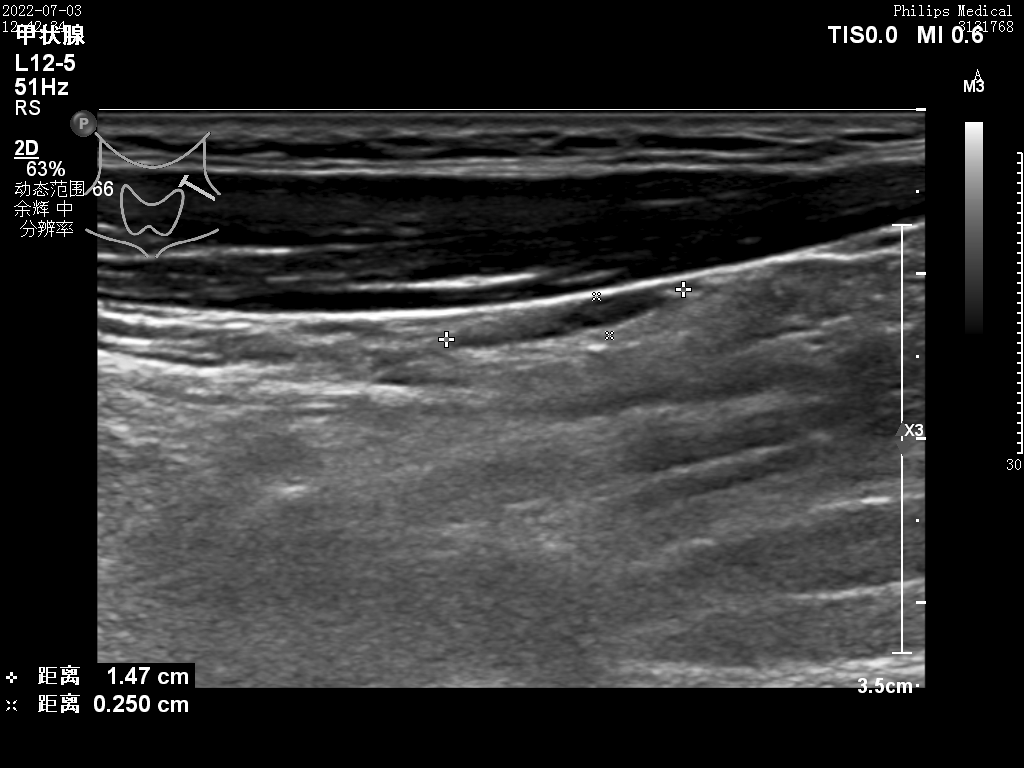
Thyroid ultrasound examination, with neck views.
Image 1: B-mode, with calipers.
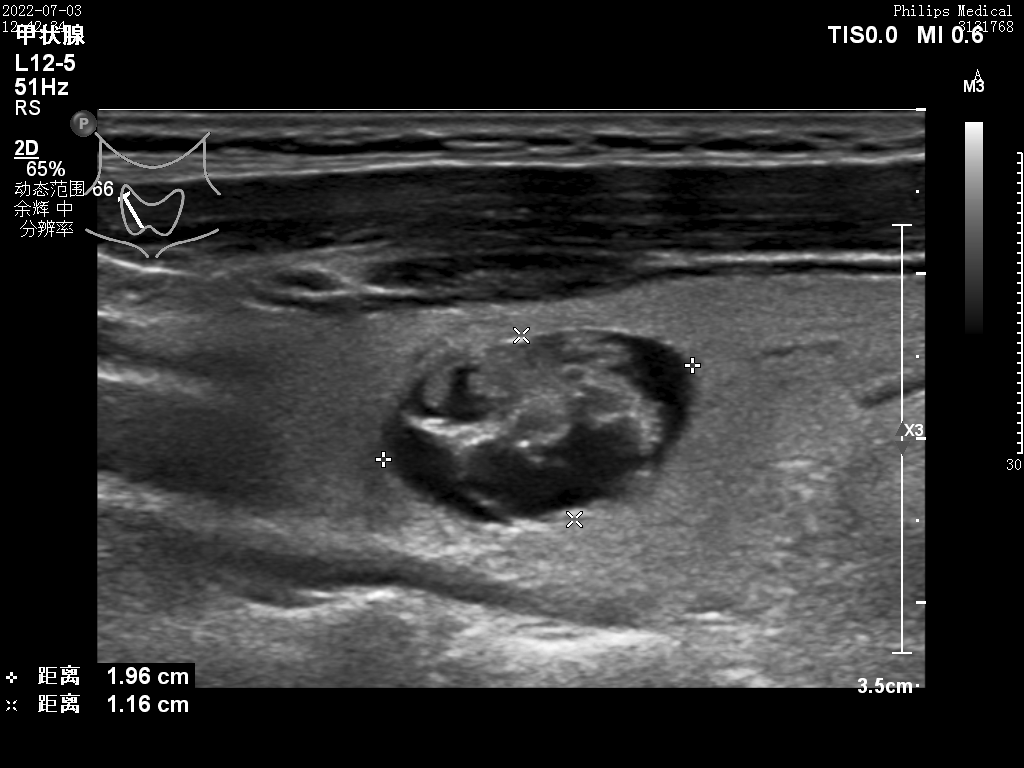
Image 2: B-mode, longitudinal, with calipers.
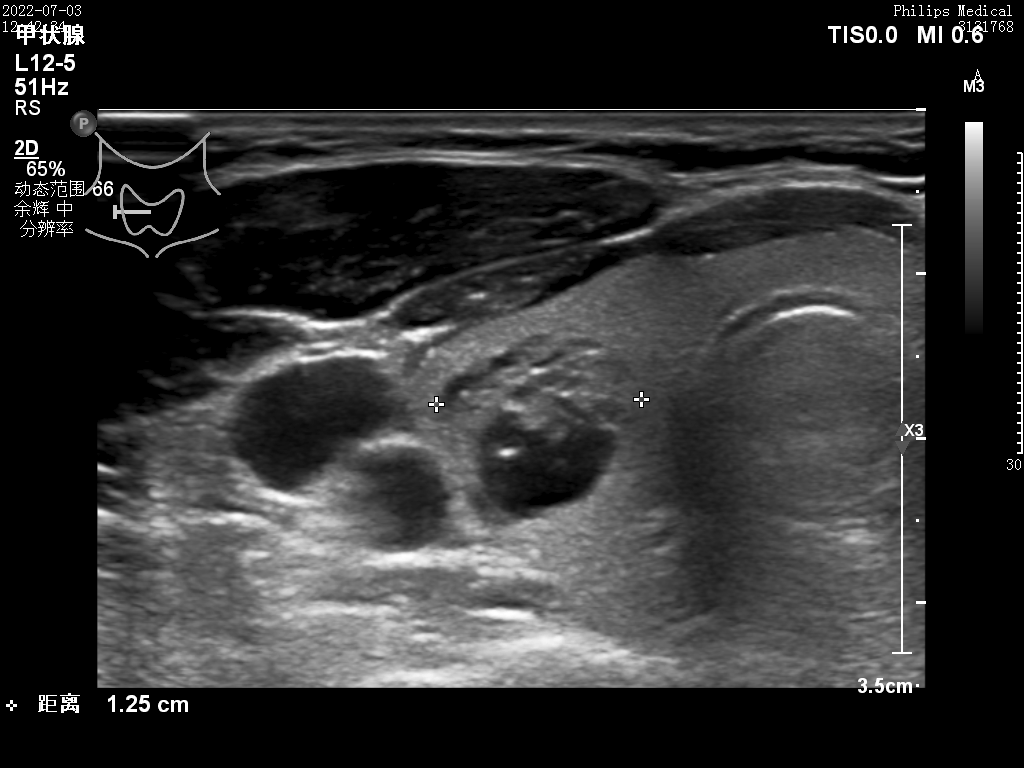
Image 3: B-mode, transverse, with calipers.
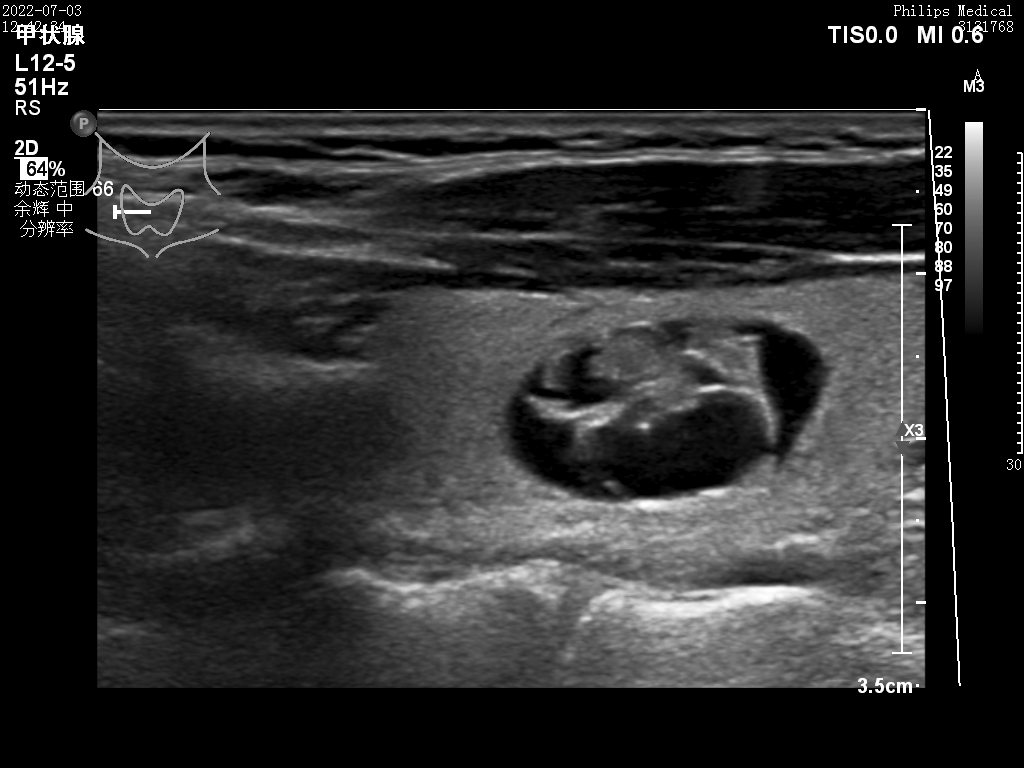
Image 4: B-mode, transverse.
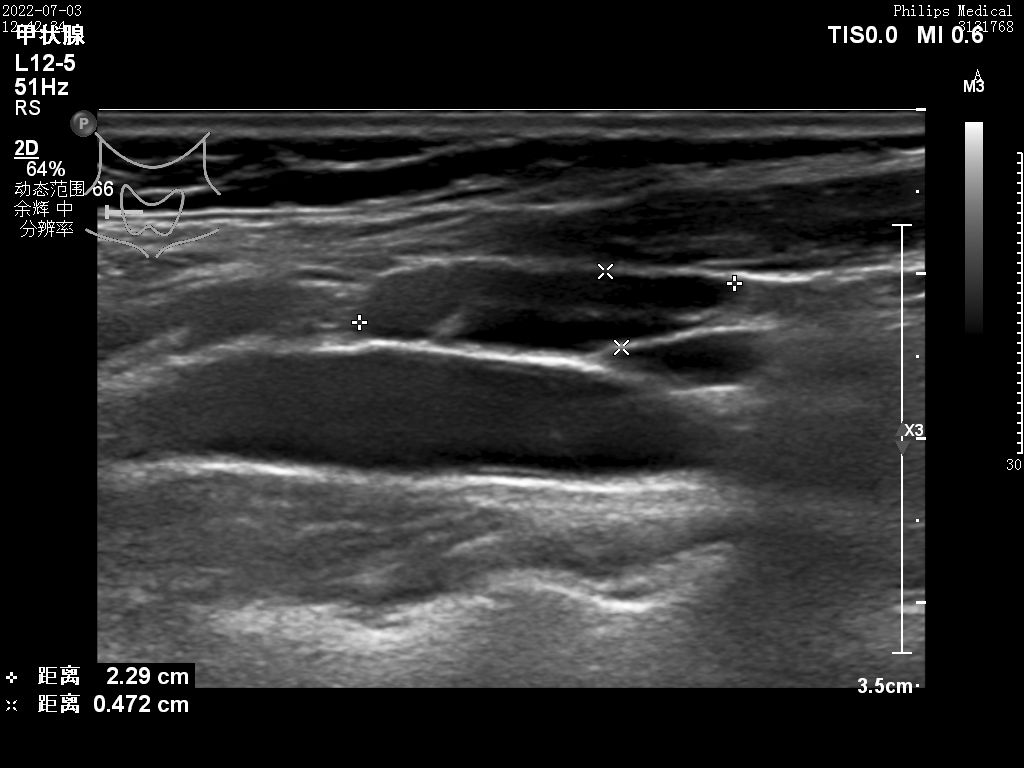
Image 5: B-mode, with calipers.
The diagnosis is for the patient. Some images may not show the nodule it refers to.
Surgical histology: benign.